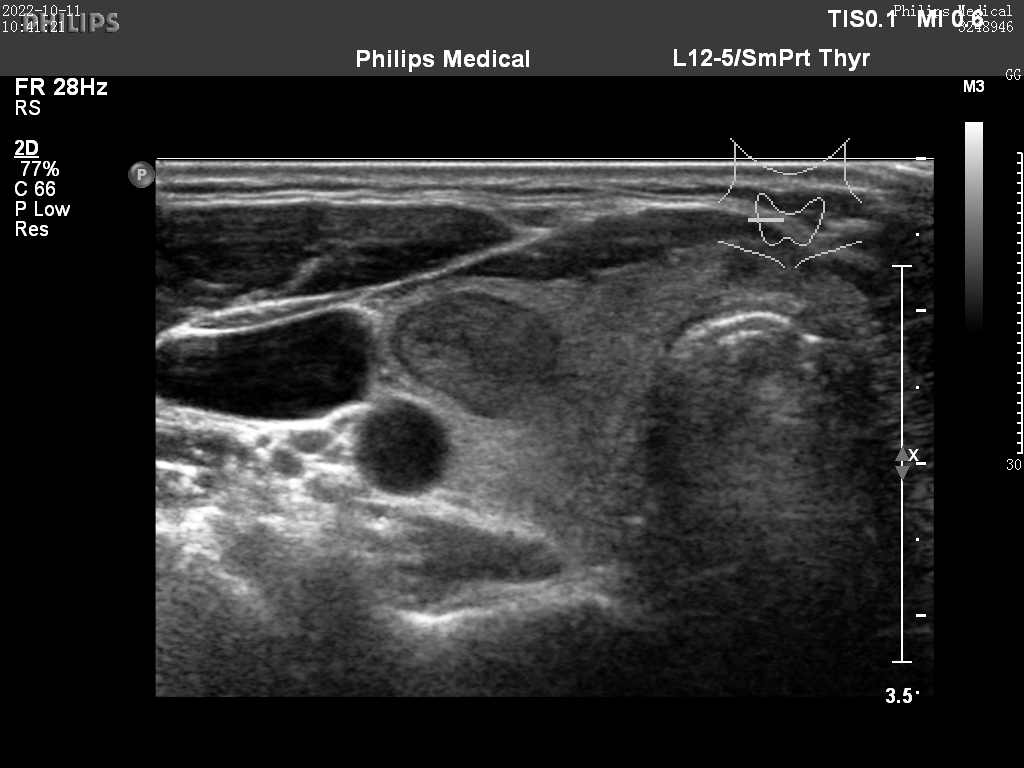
Thyroid and neck sonography.
Image 1: Grey-scale.
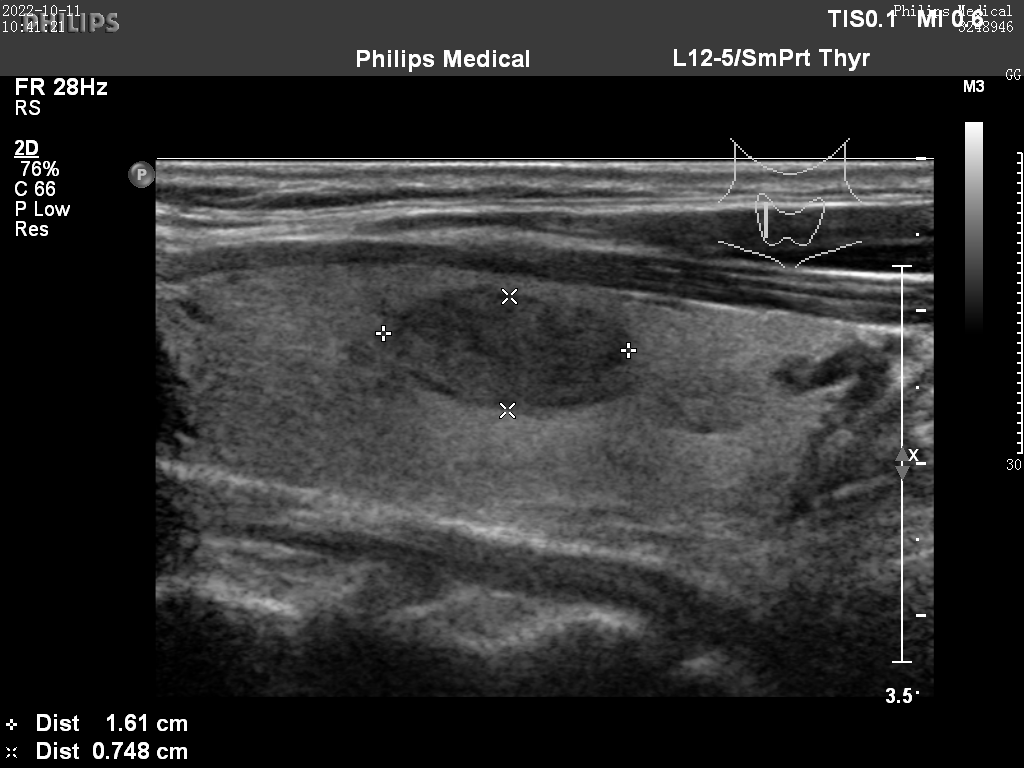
Image 2: Grey-scale, longitudinal, with calipers.
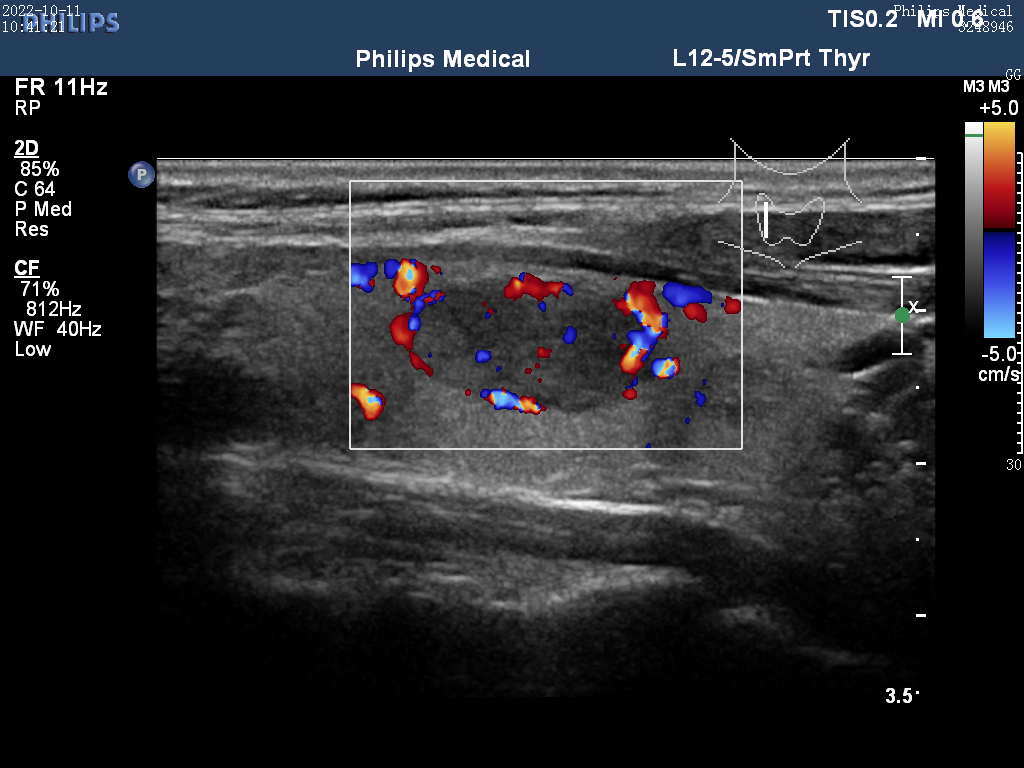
Image 3: Colour Doppler, longitudinal.
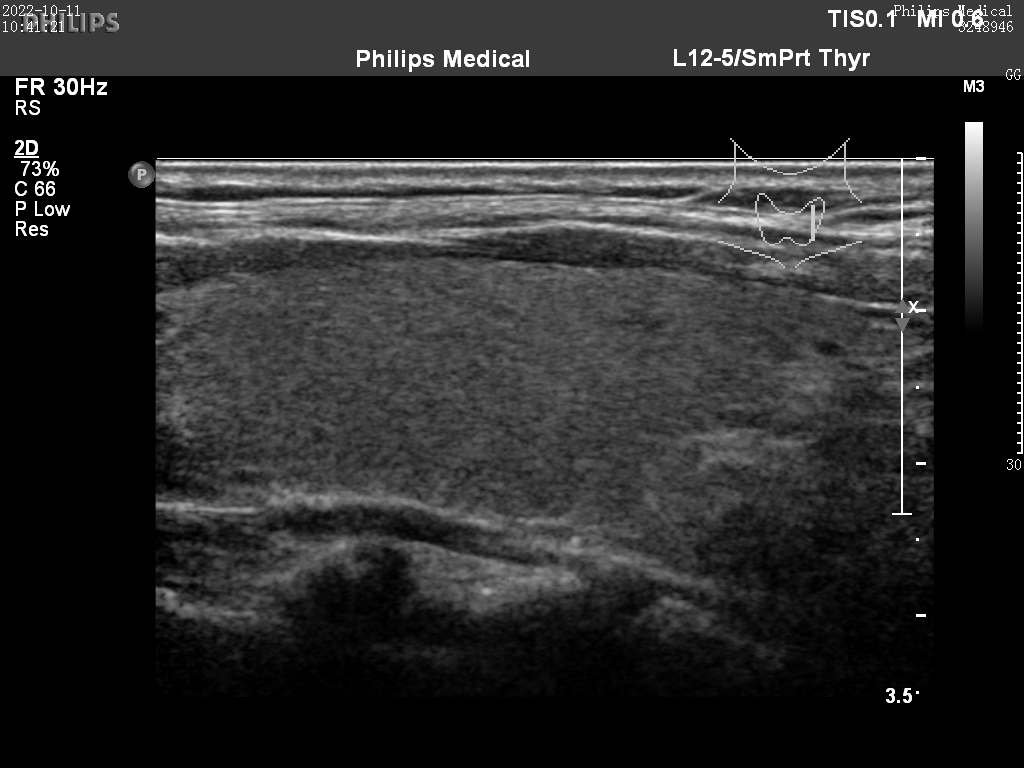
Image 4: Grey-scale, longitudinal.
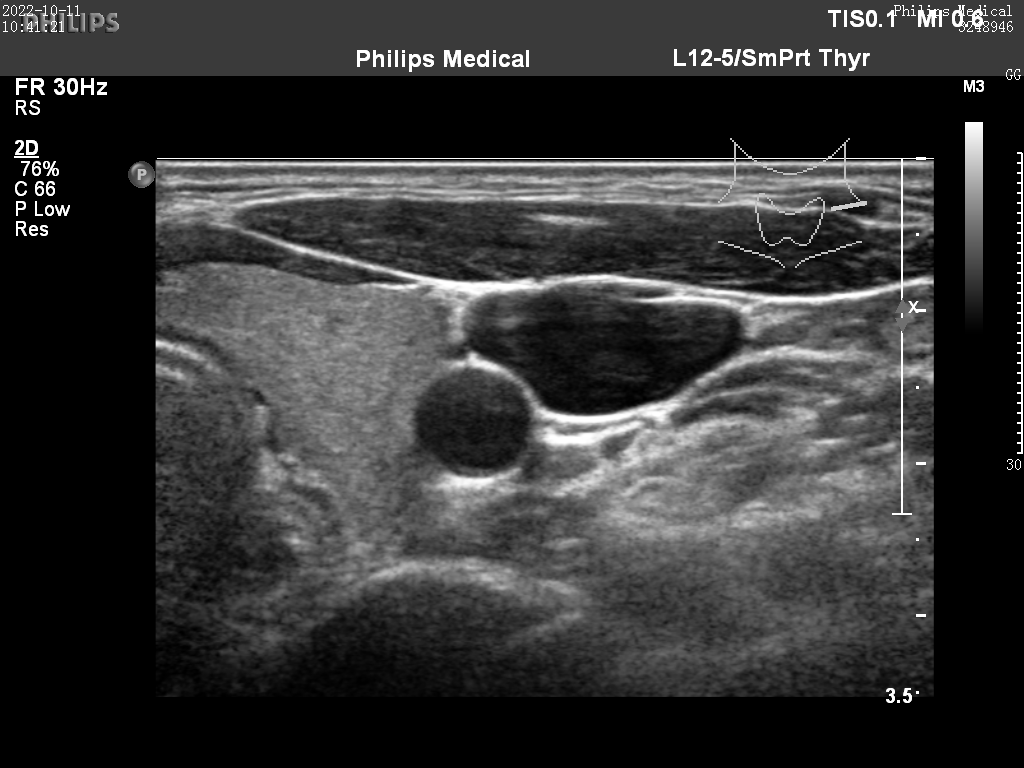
Image 5: Grey-scale, transverse.
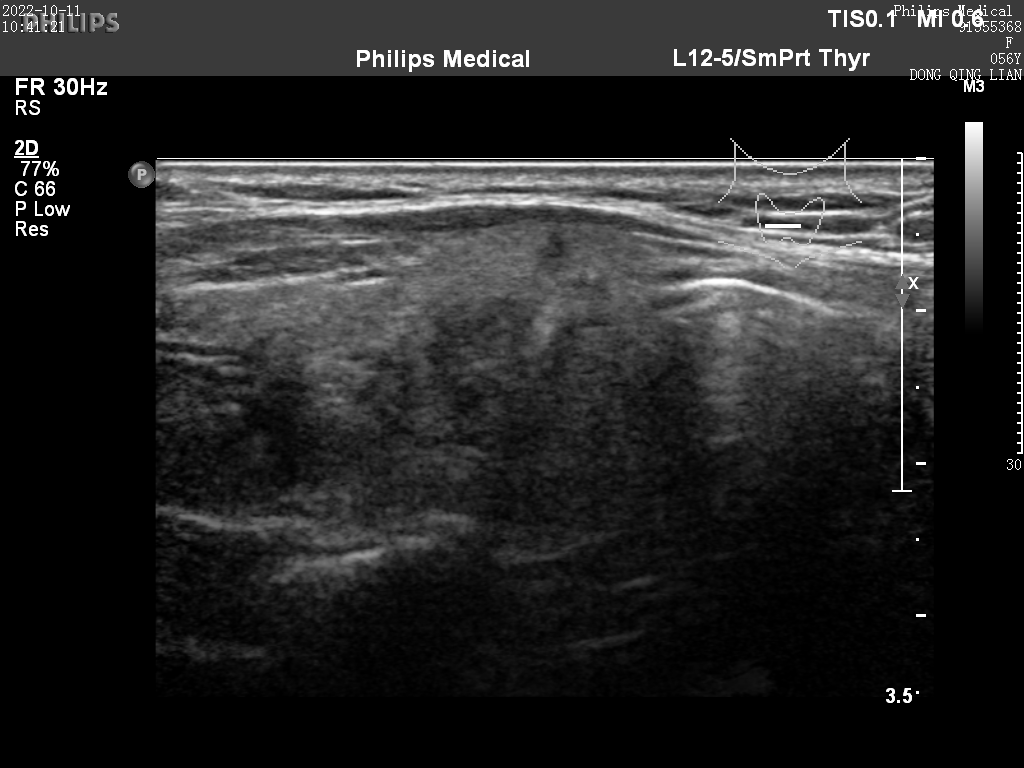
Image 6: Grey-scale, transverse.
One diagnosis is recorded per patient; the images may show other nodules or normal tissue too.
The patient had thyroid surgery, and histology showed a malignant tumour.